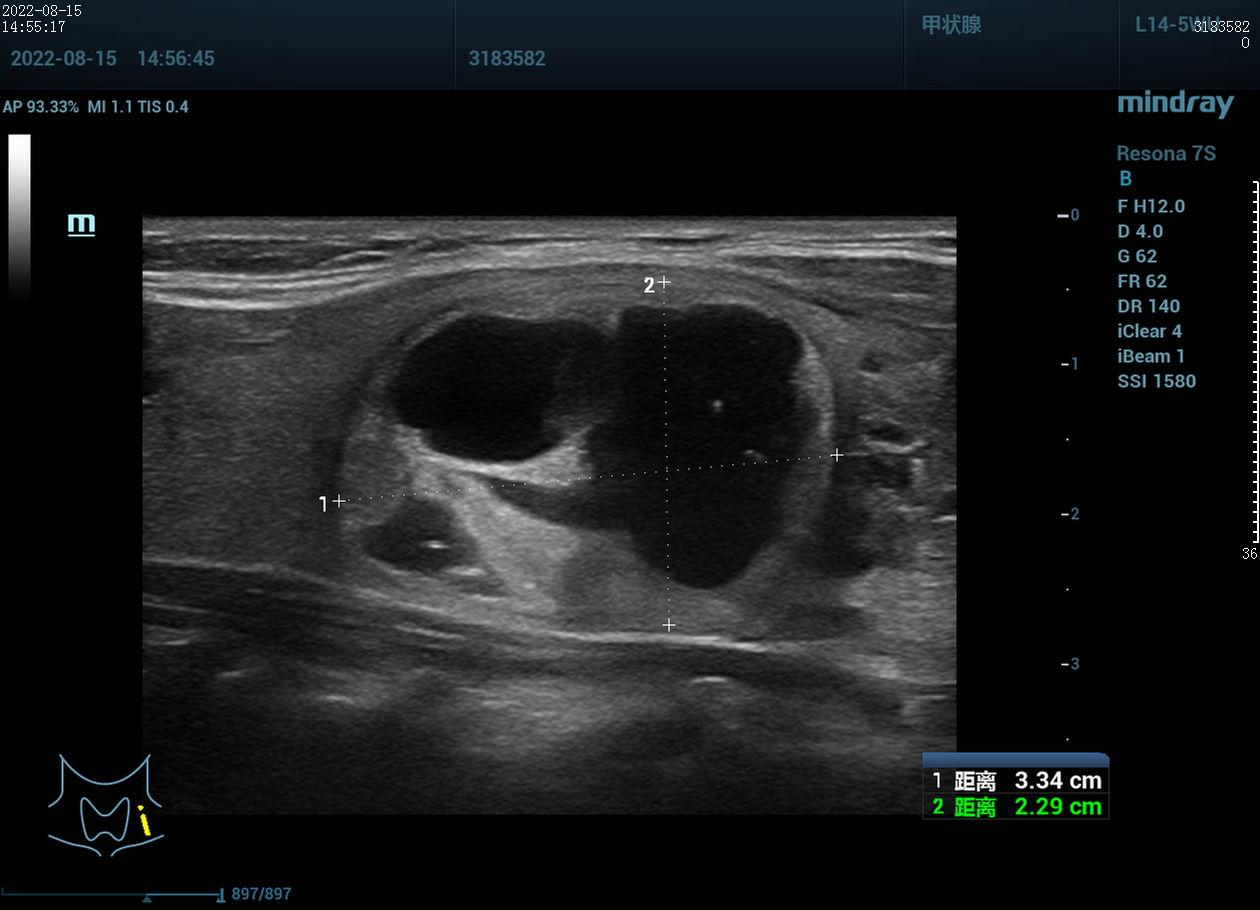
Thyroid and neck sonography.
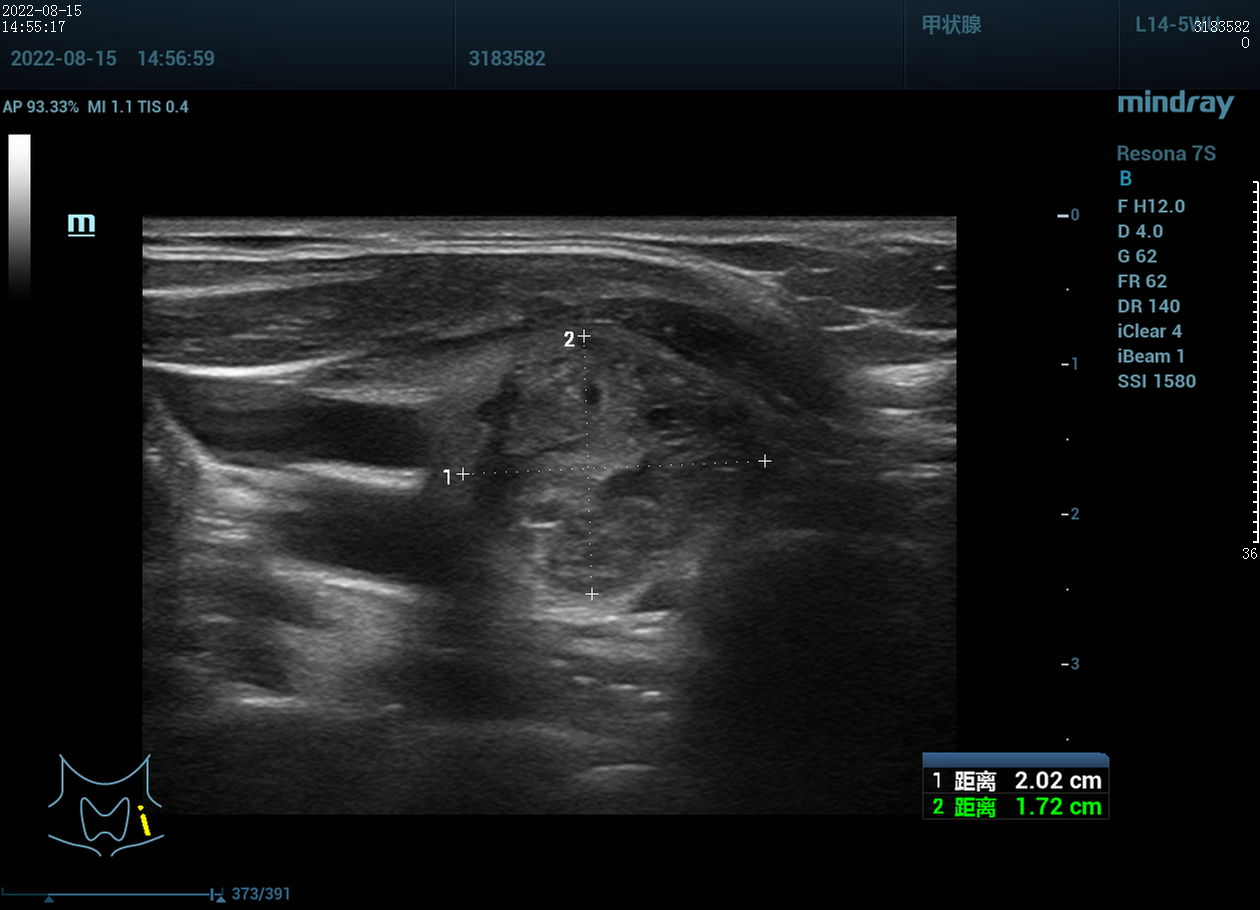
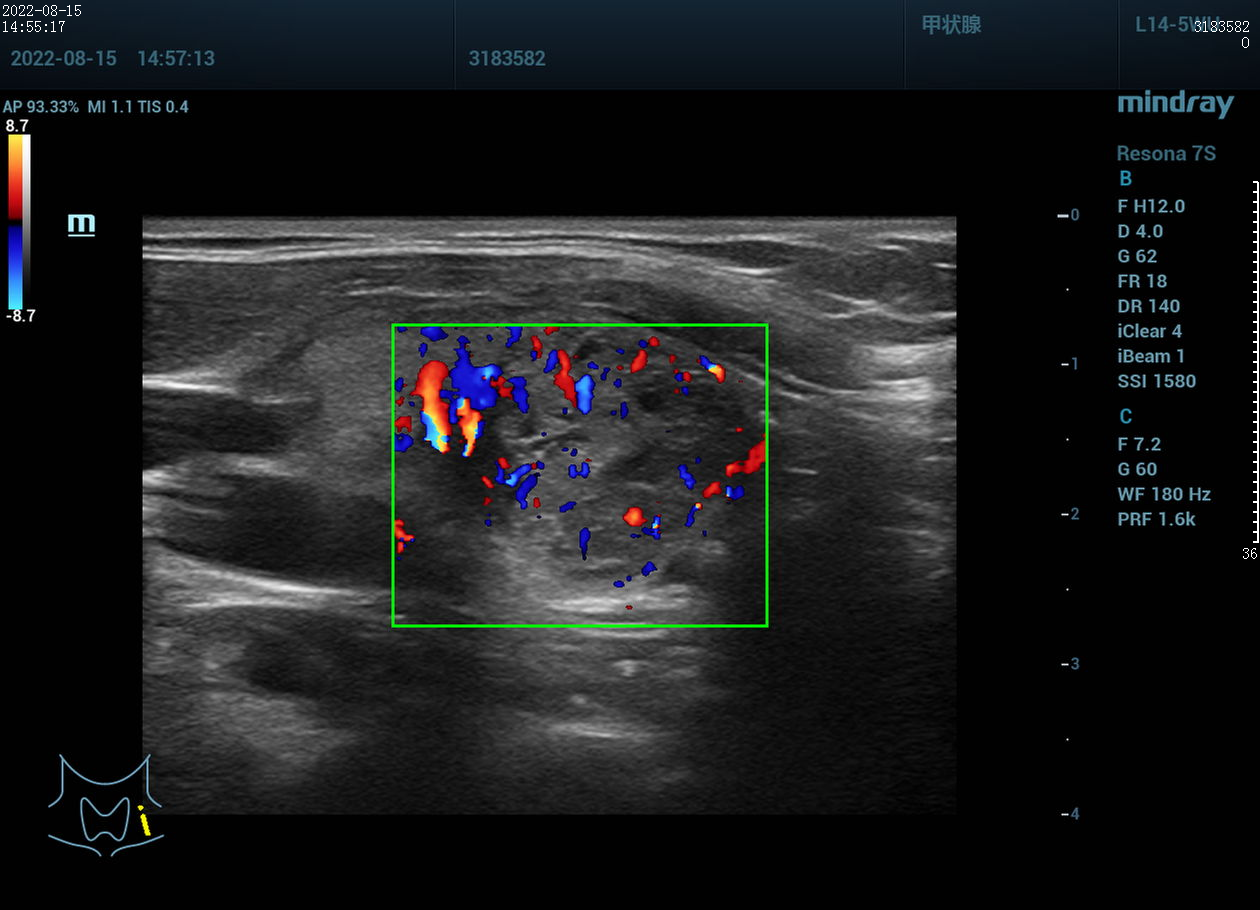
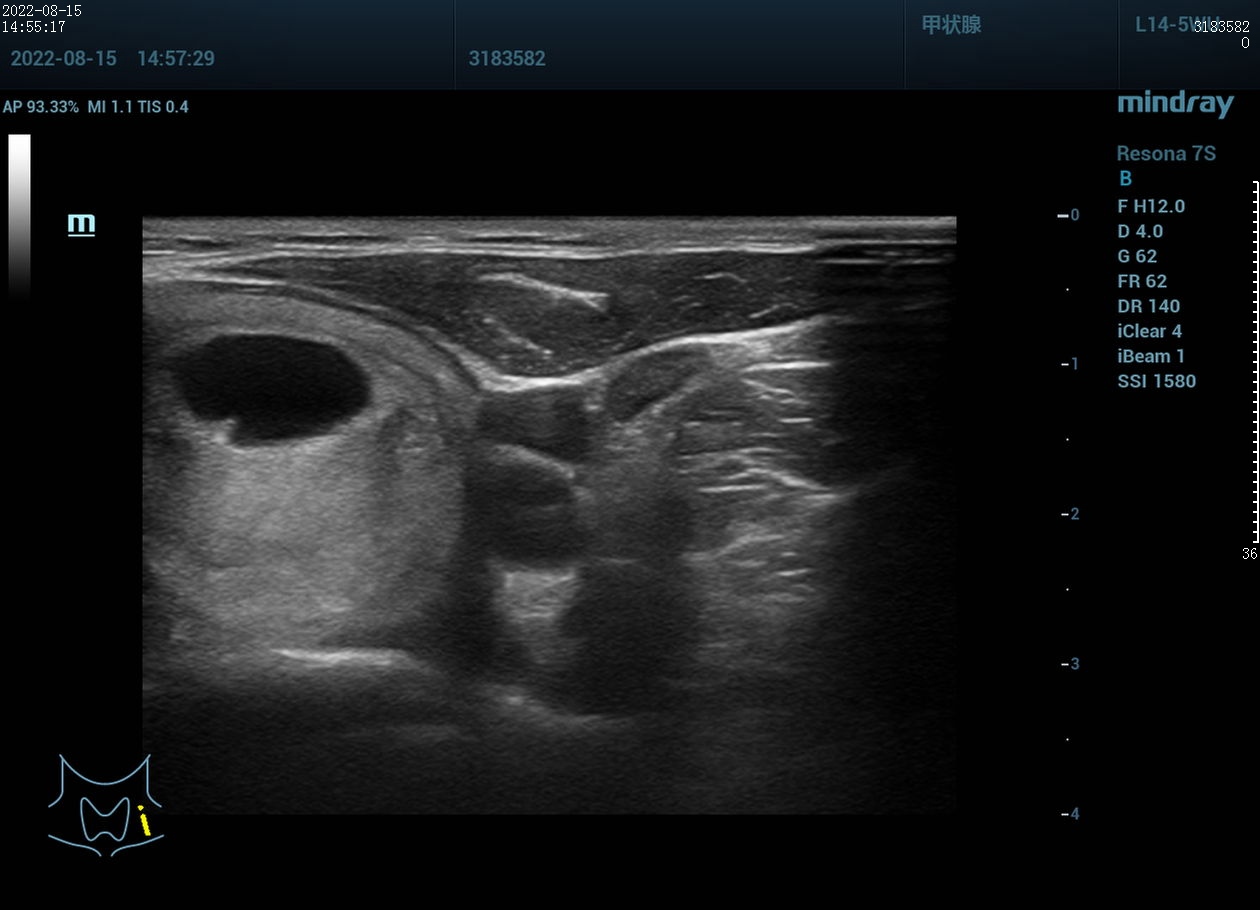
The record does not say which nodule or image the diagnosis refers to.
{"images": [{"image": 1, "mode": "B-mode", "plane": "longitudinal", "calipers": true}, {"image": 2, "mode": "B-mode", "plane": null, "calipers": true}, {"image": 3, "mode": "colour Doppler", "plane": null, "calipers": false}, {"image": 4, "mode": "B-mode", "plane": null, "calipers": false}], "surgical_pathology": "benign"}